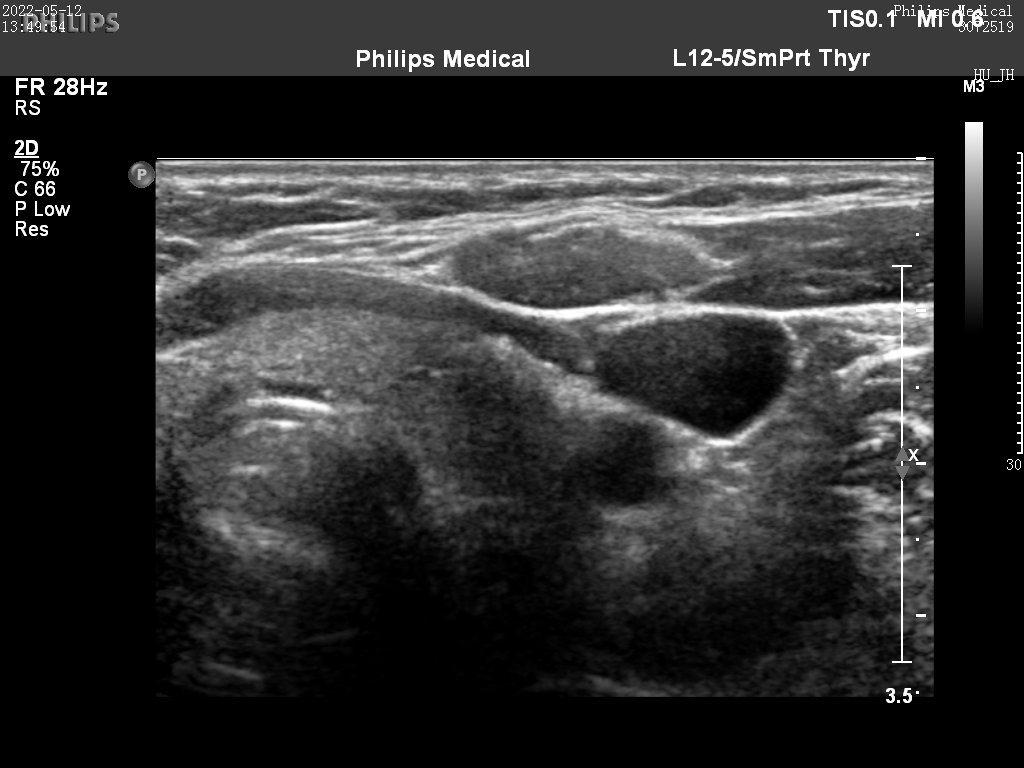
Thyroid ultrasound examination, with neck views.
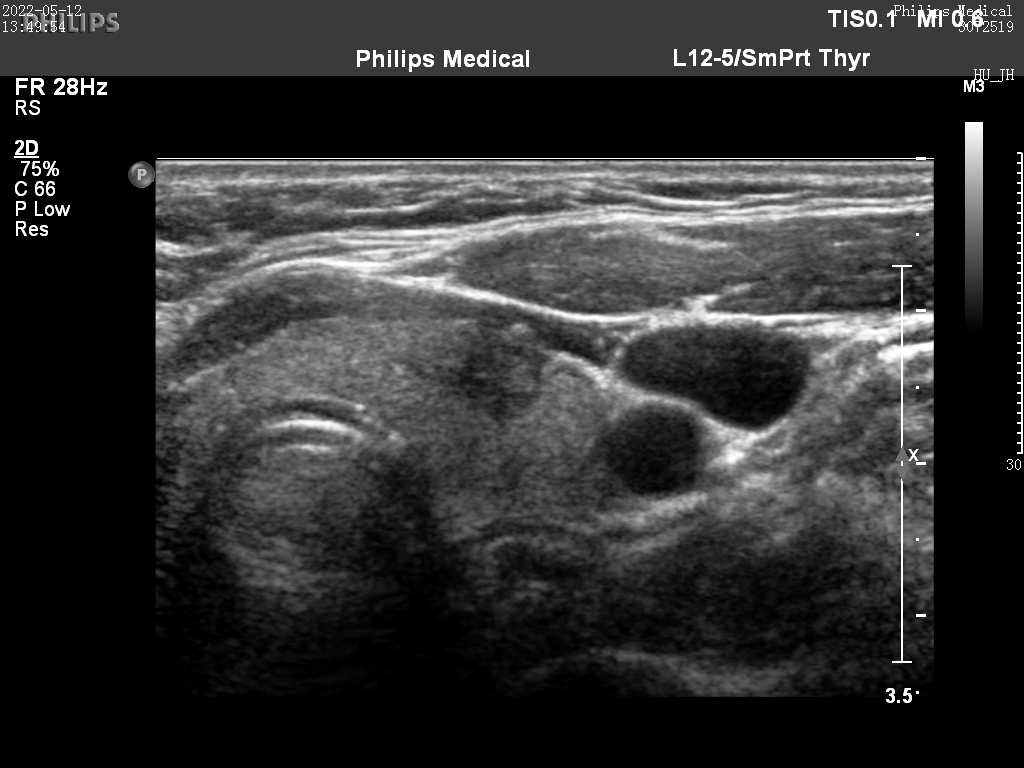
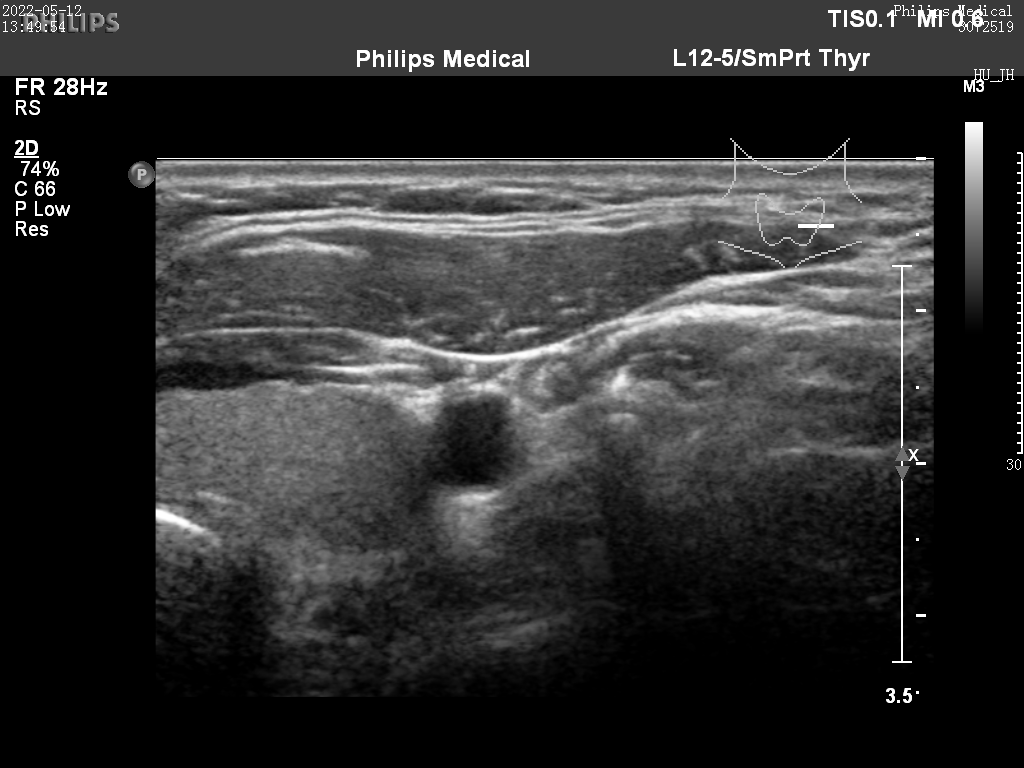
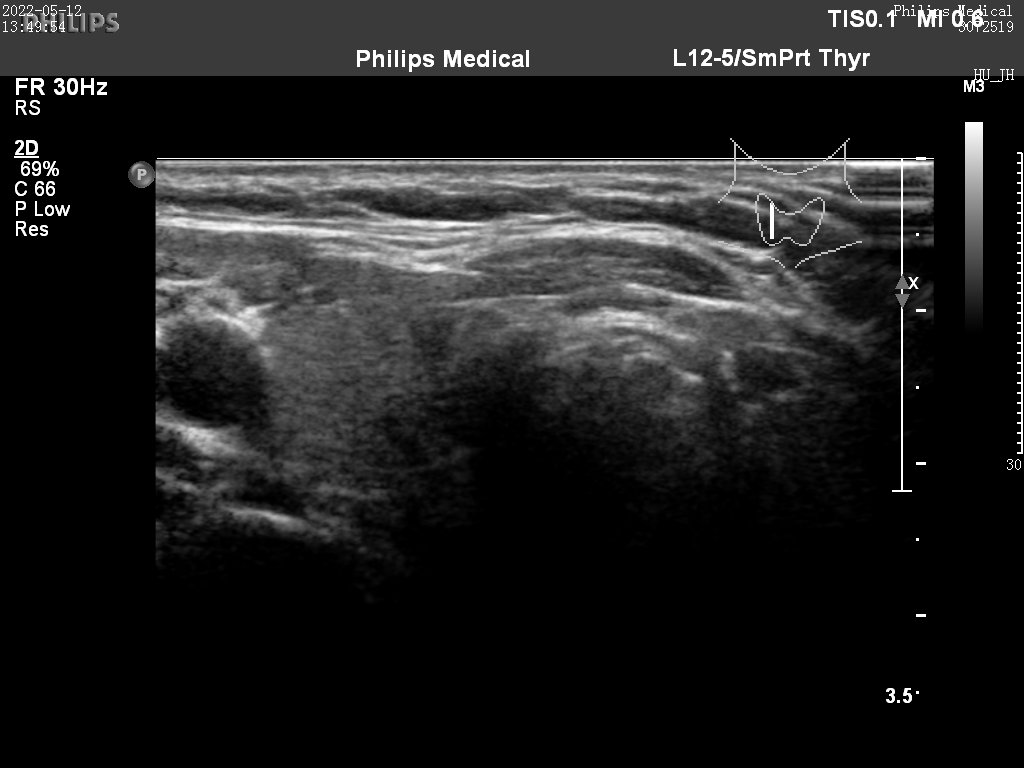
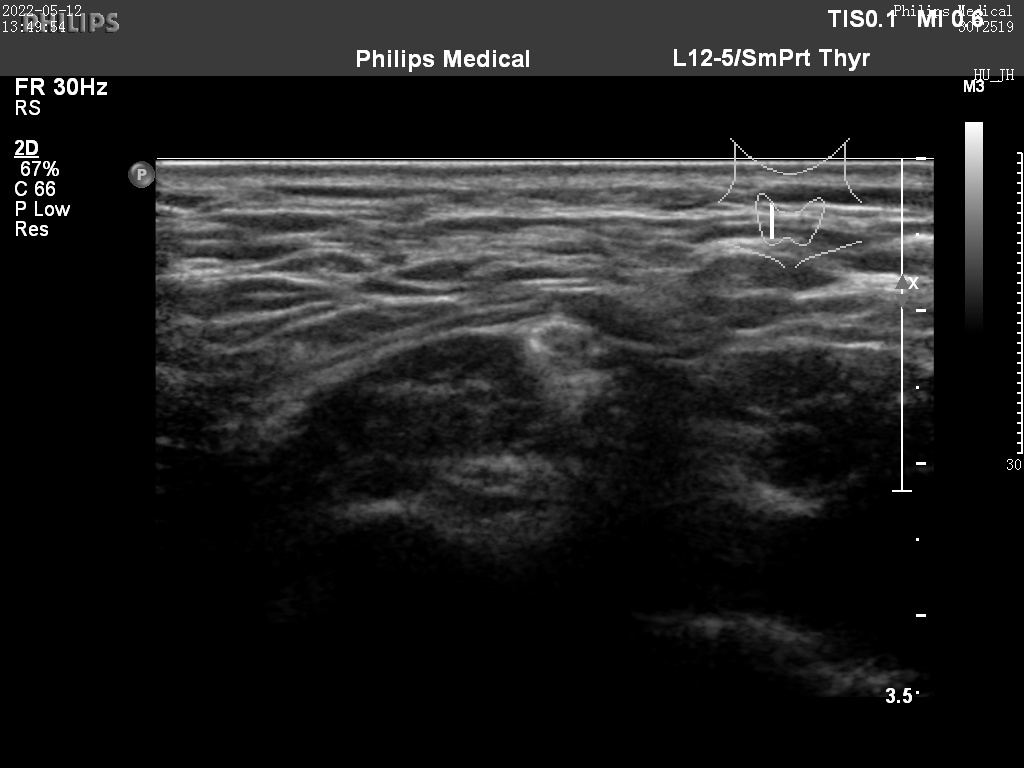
Grey-scale: all images. Transverse: images 1 and 2. No calipers are shown.
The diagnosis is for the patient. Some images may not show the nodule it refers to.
Surgical histology: malignant.